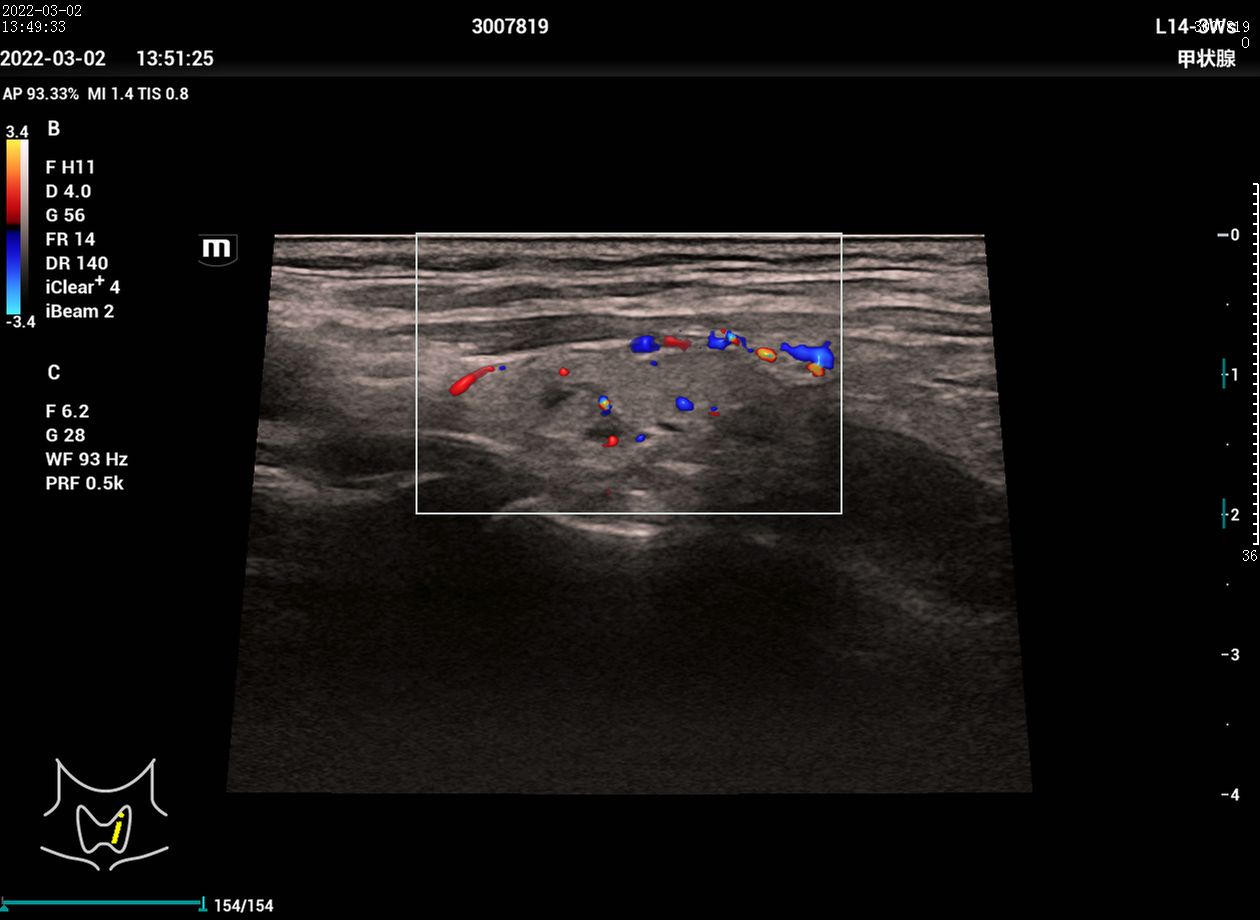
Ultrasound of the thyroid gland.
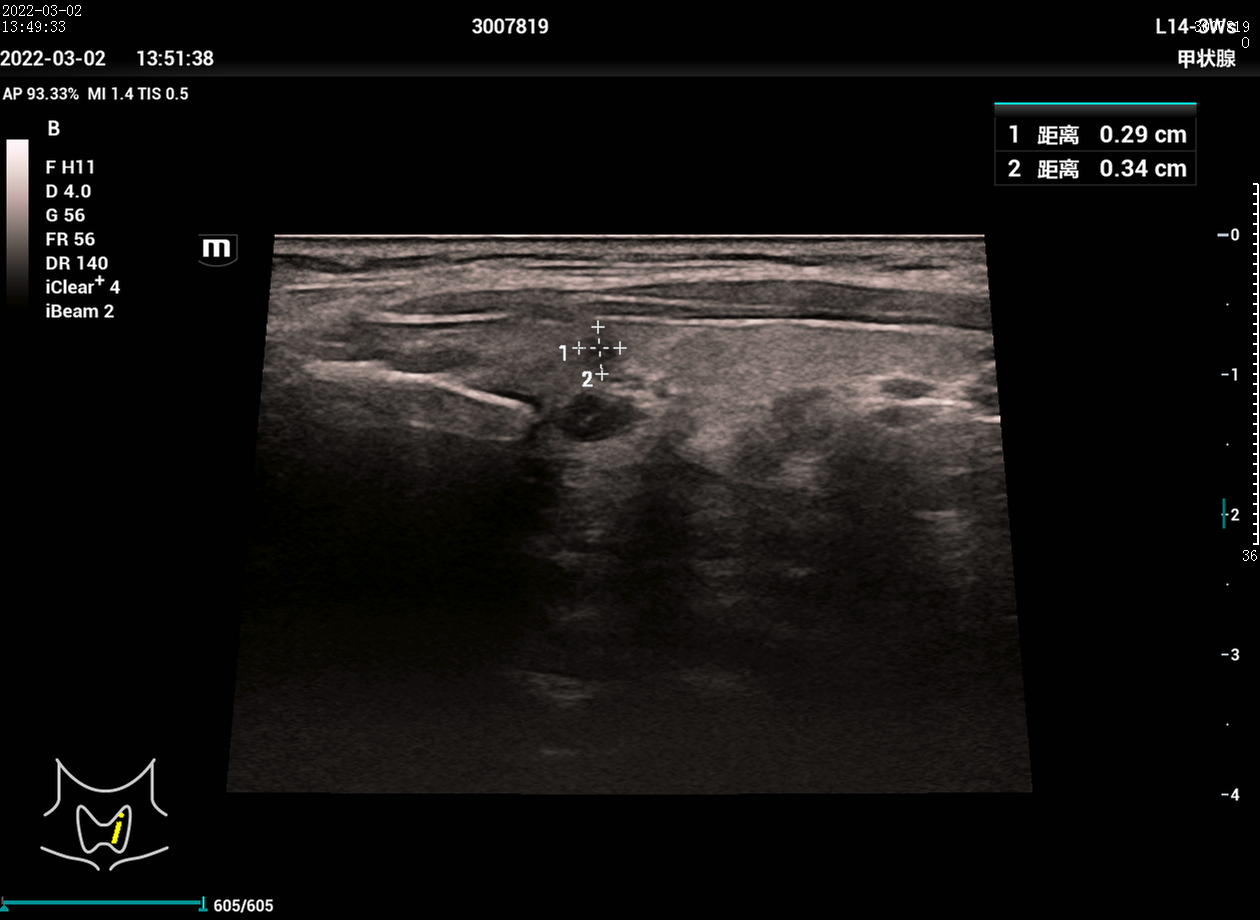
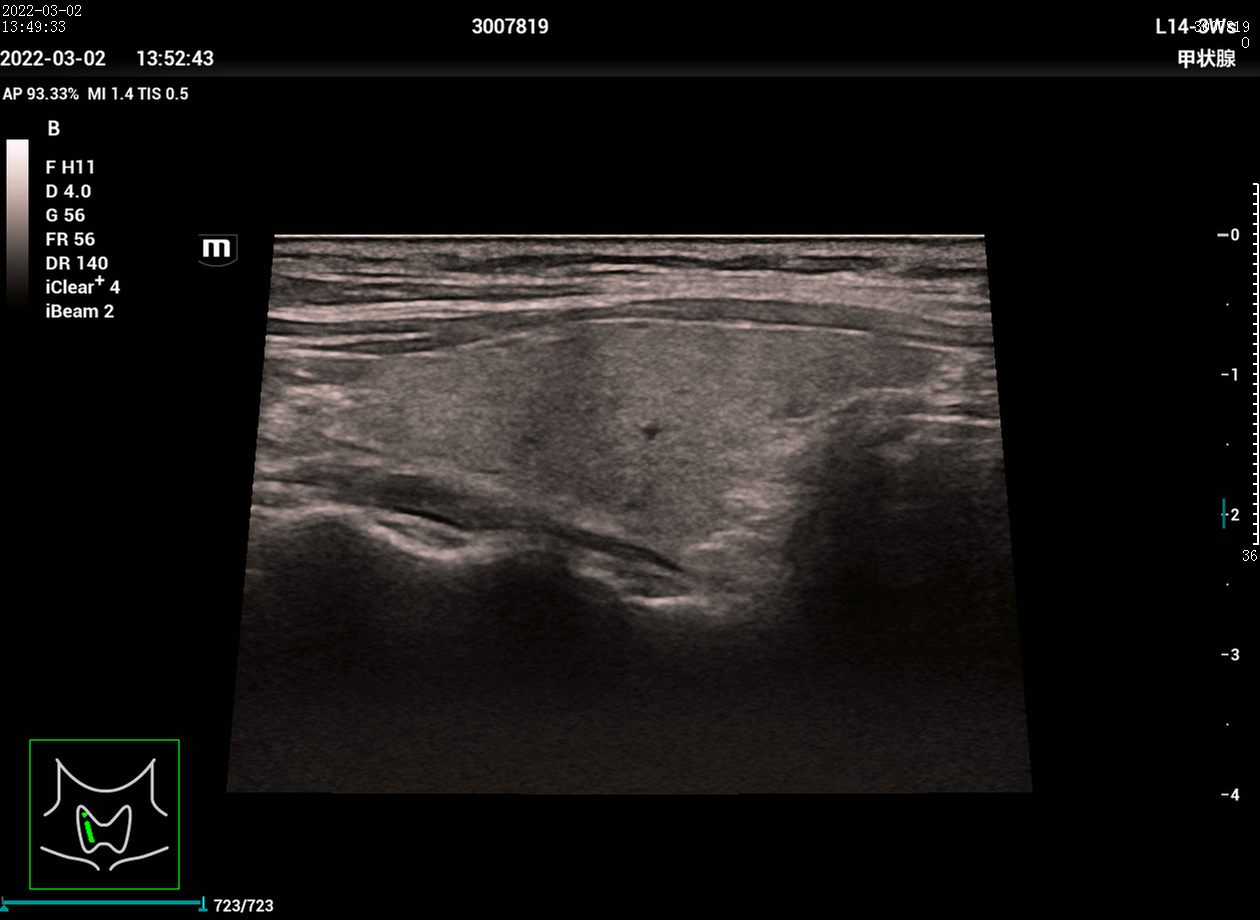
B-mode: images 2 and 3. Colour flow Doppler: image 1. Longitudinal: all images. Calipers are placed on image 2.
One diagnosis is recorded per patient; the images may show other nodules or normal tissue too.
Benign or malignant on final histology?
Benign.